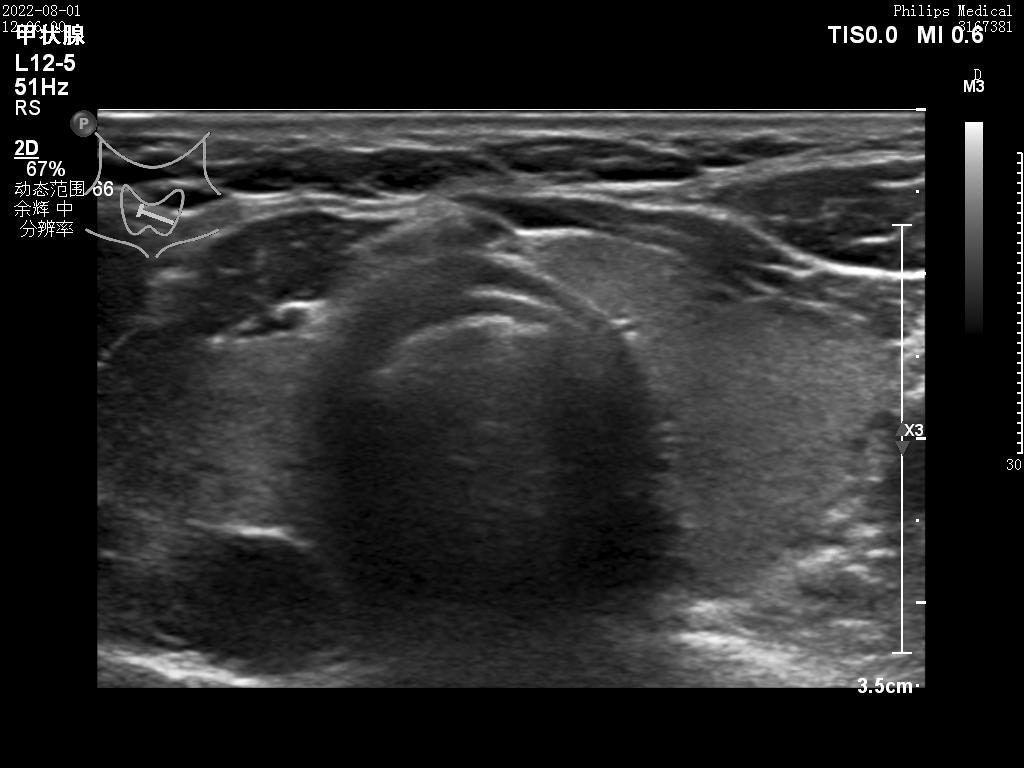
Ultrasound of the thyroid and neck.
Image 1: Grey-scale.
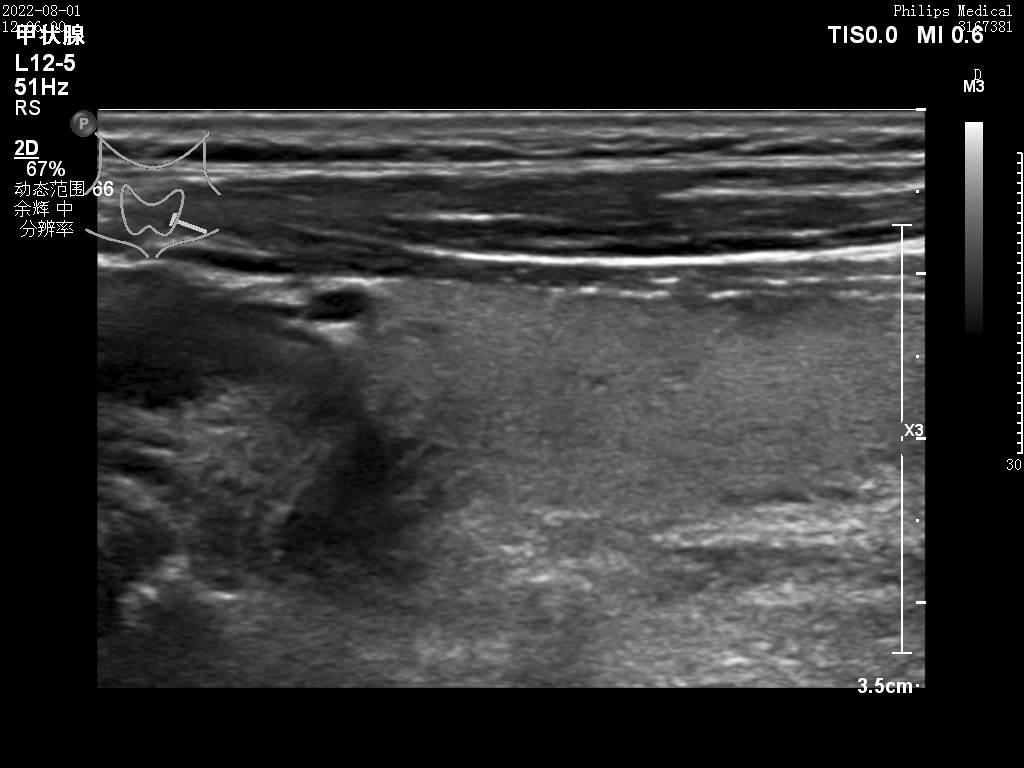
Image 2: Grey-scale.
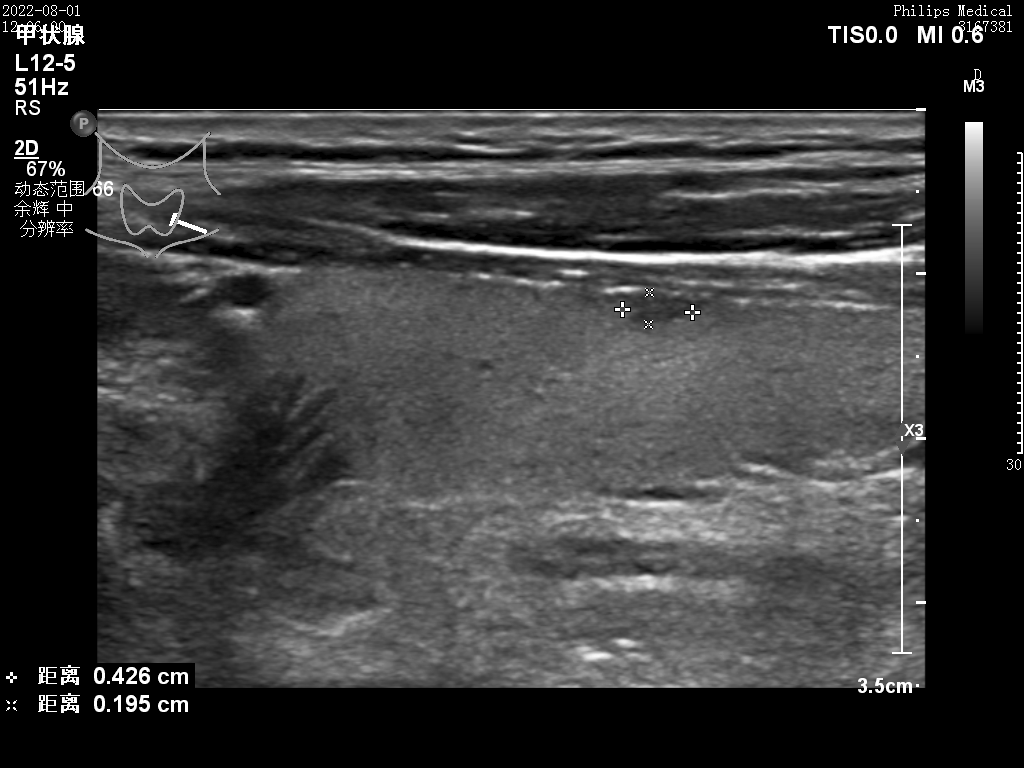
Image 3: Grey-scale, longitudinal, calipers placed.
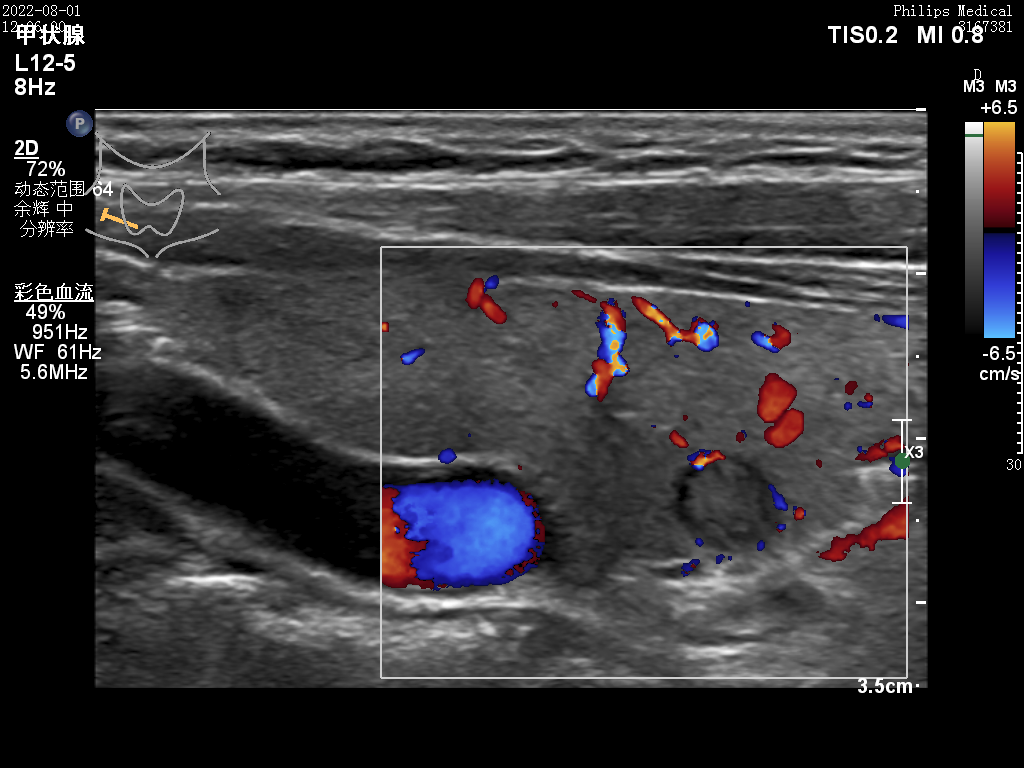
Image 4: Colour flow Doppler.
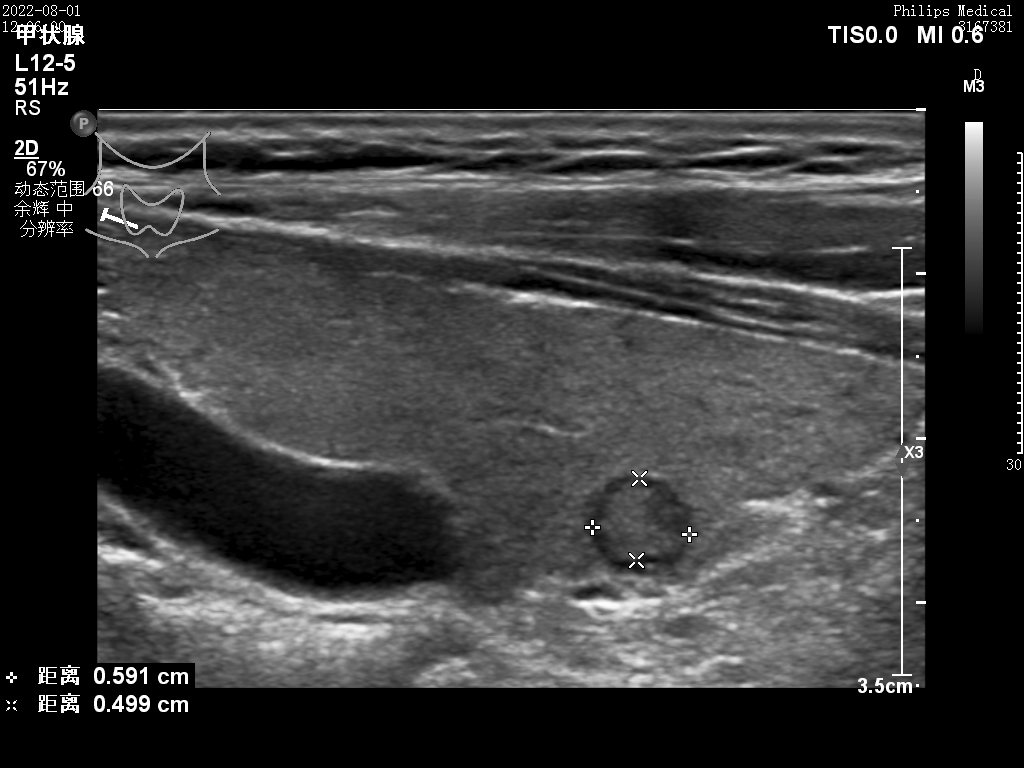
Image 5: Grey-scale, longitudinal, calipers placed.
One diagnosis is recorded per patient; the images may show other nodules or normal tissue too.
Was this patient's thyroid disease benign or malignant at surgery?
Pathology after thyroid surgery: benign.